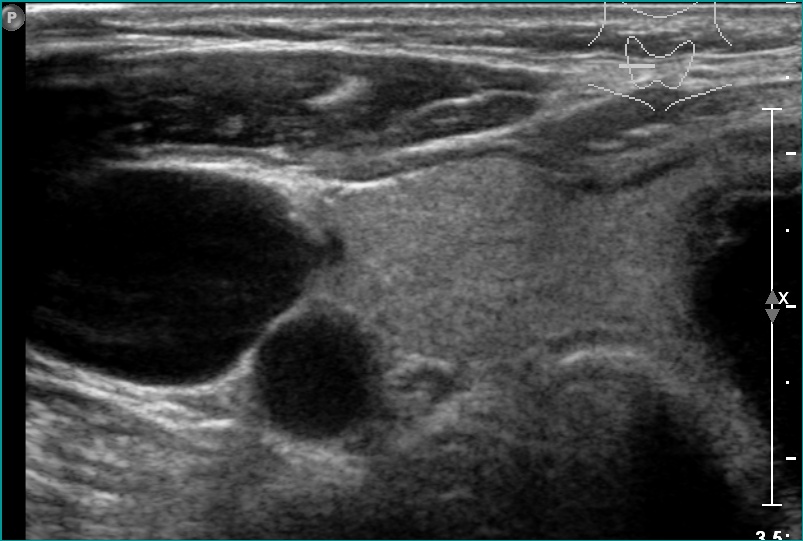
Ultrasound of the thyroid gland.
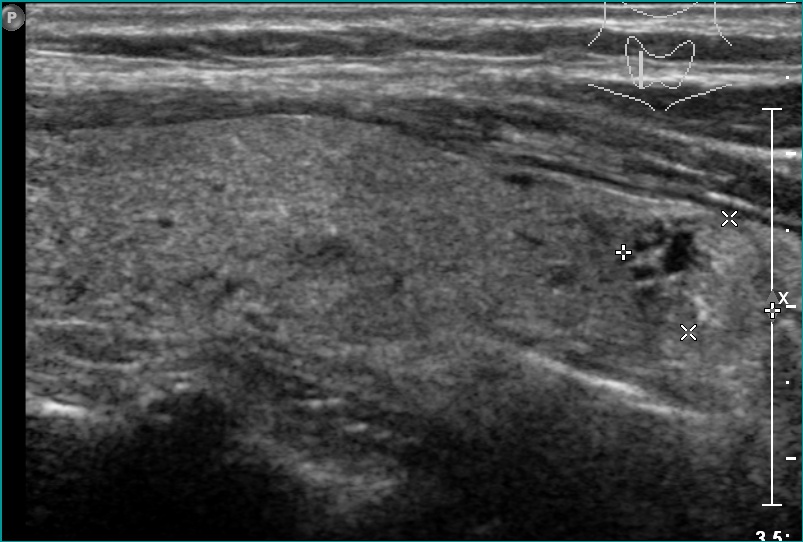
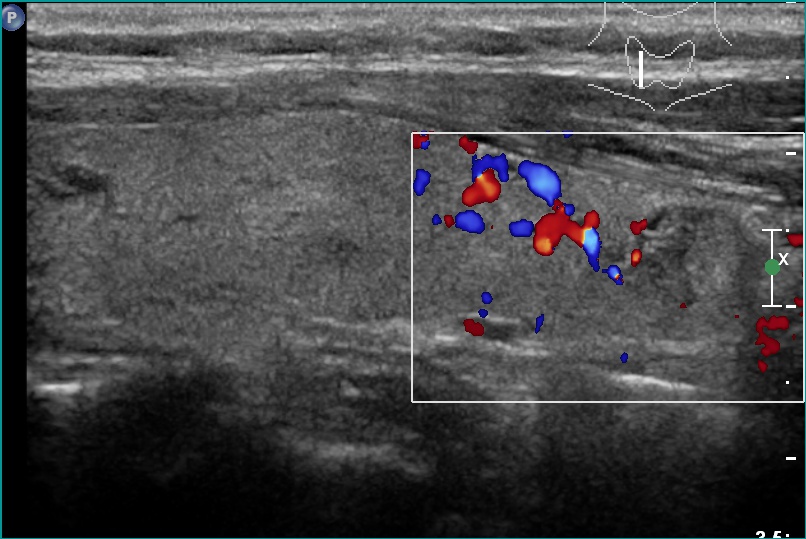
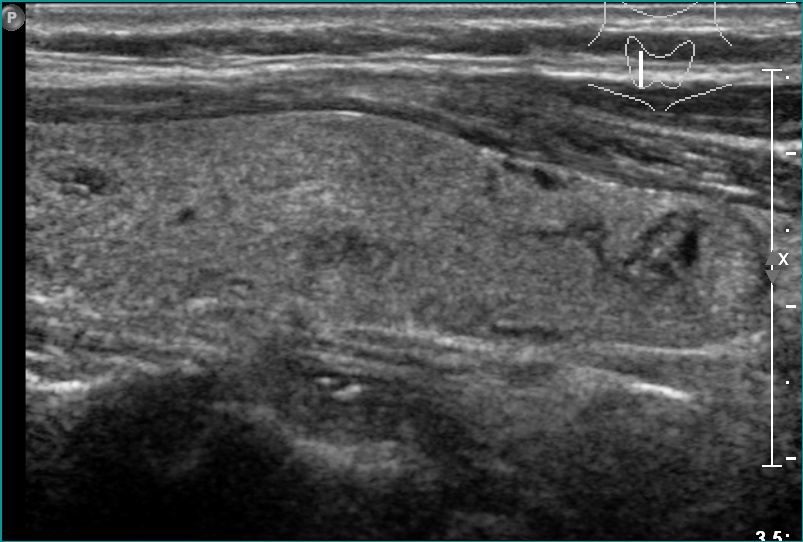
B-mode: images 1, 2 and 4. Colour Doppler: image 3. Transverse: image 1. Longitudinal: images 2, 3 and 4. Calipers on image 2.
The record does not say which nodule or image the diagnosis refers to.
Pathology after thyroid surgery: benign.